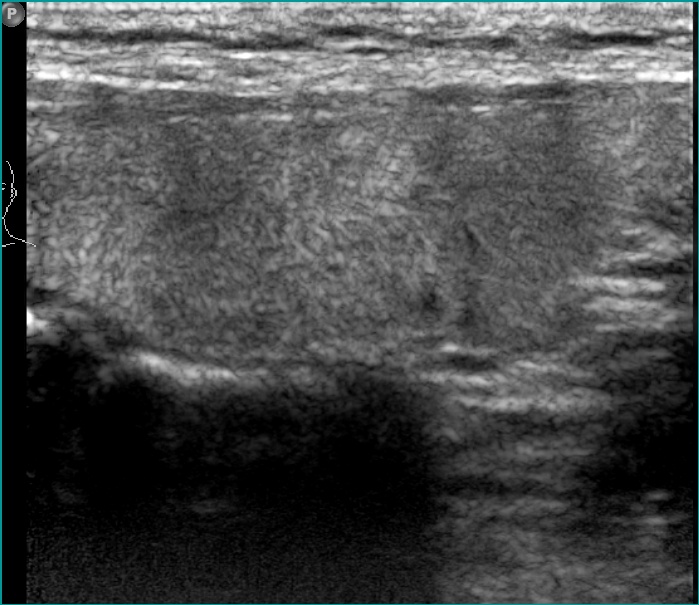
Thyroid ultrasound examination.
Image 1: Grey-scale.
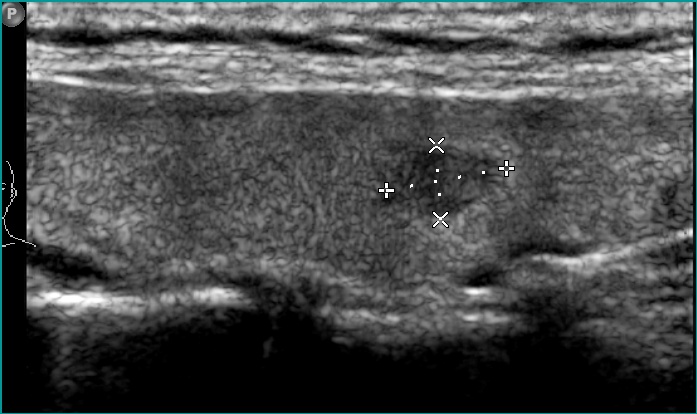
Image 2: Grey-scale, longitudinal, with calipers.
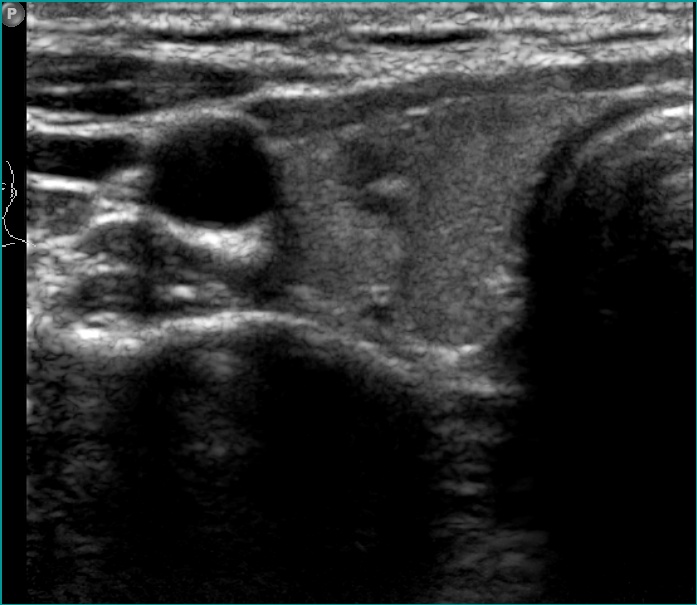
Image 3: Grey-scale, transverse.
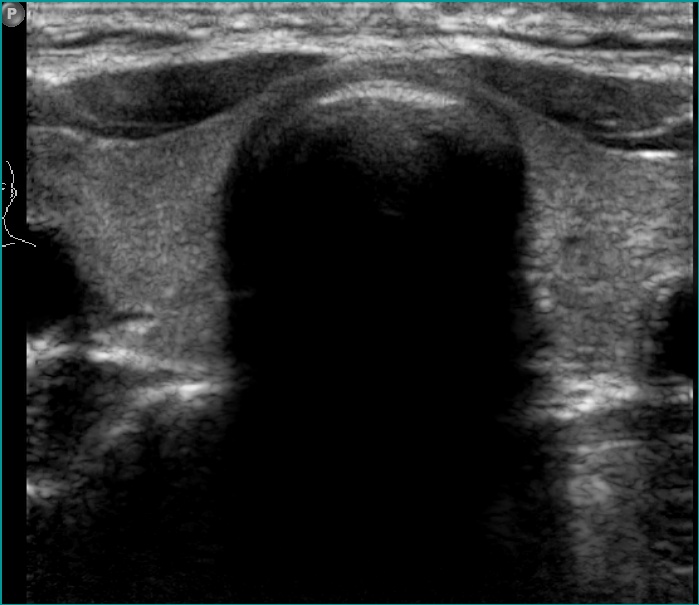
Image 4: Grey-scale, transverse.
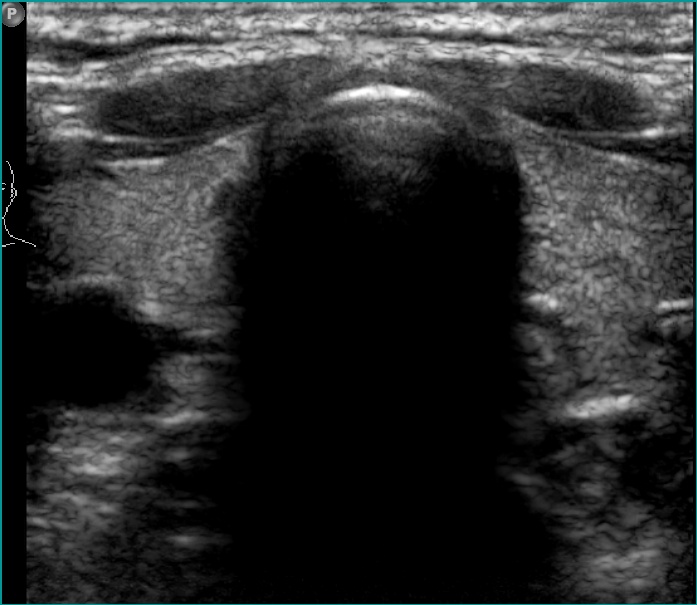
Image 5: Grey-scale, transverse.
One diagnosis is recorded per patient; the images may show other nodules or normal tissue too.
Pathology after thyroid surgery: malignant.